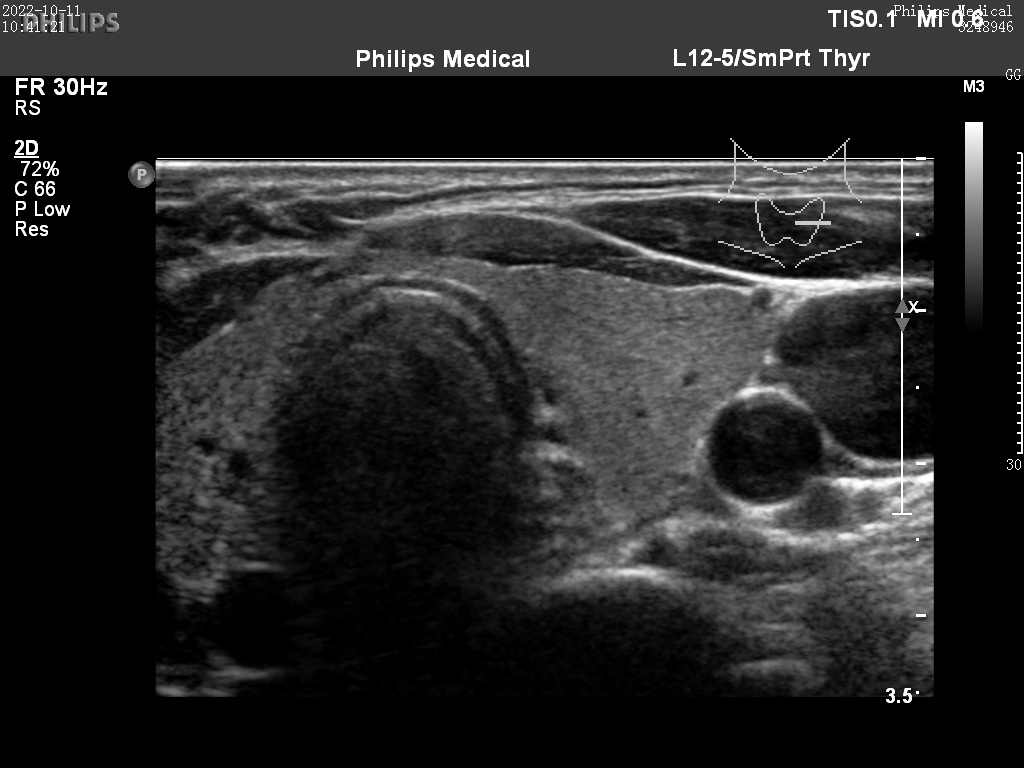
Ultrasound of the thyroid and neck.
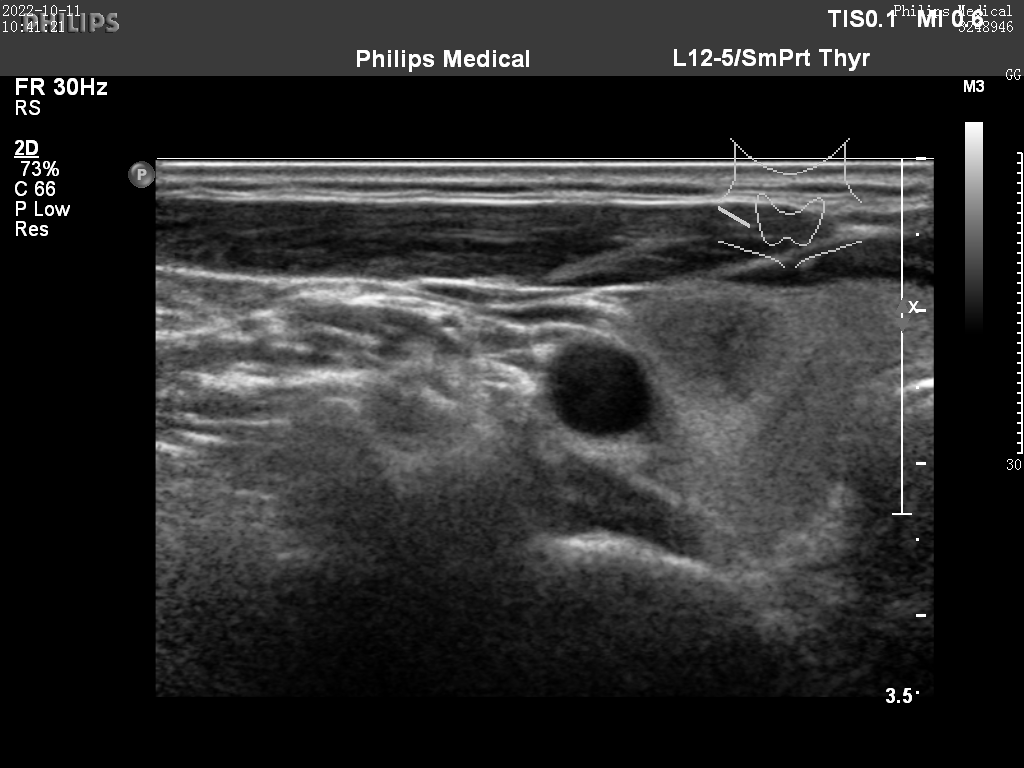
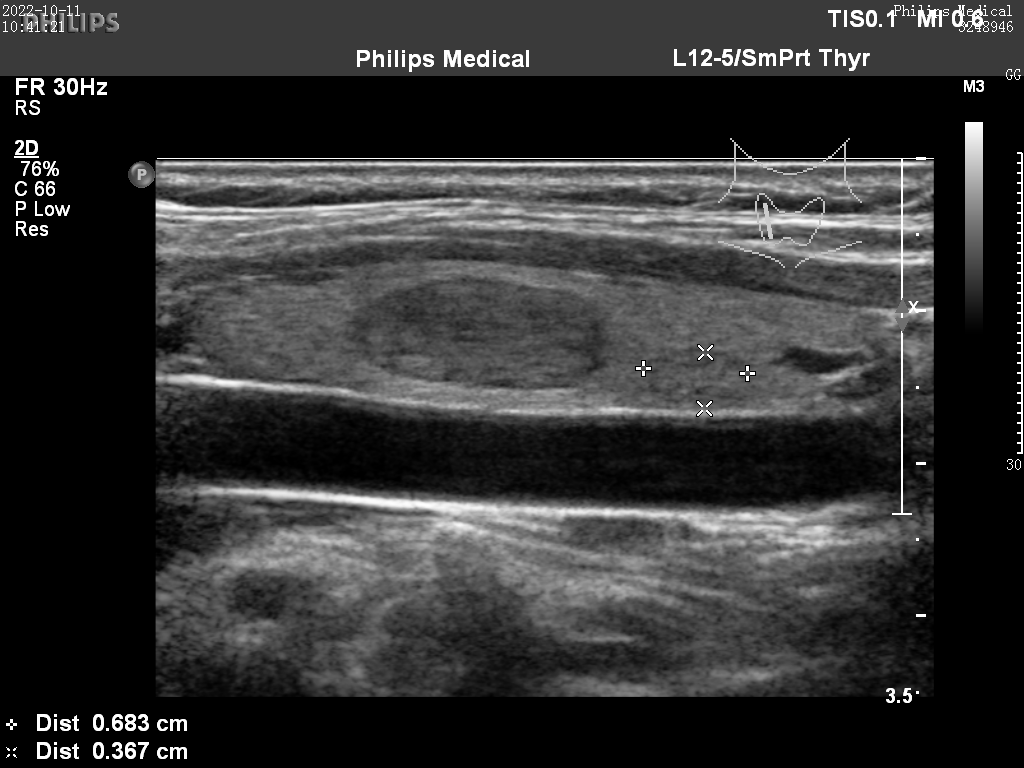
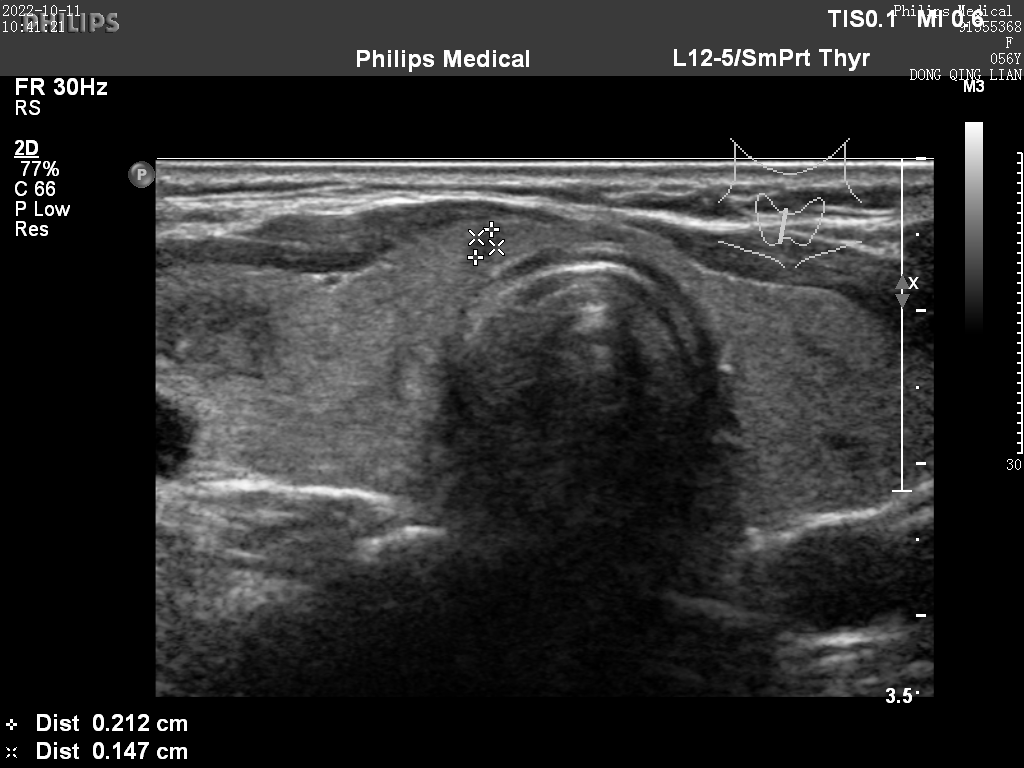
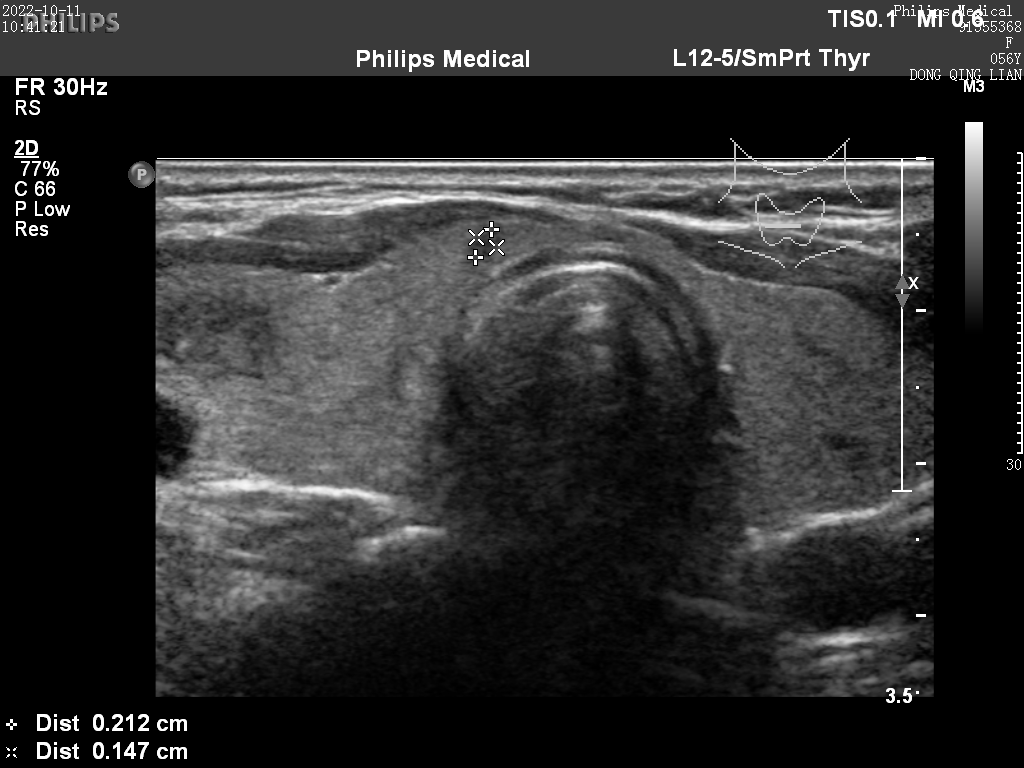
B-mode: all images. Transverse: images 1, 4 and 5. Calipers are placed on images 3, 4 and 5.
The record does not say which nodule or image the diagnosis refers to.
Final histological diagnosis after thyroidectomy: malignant.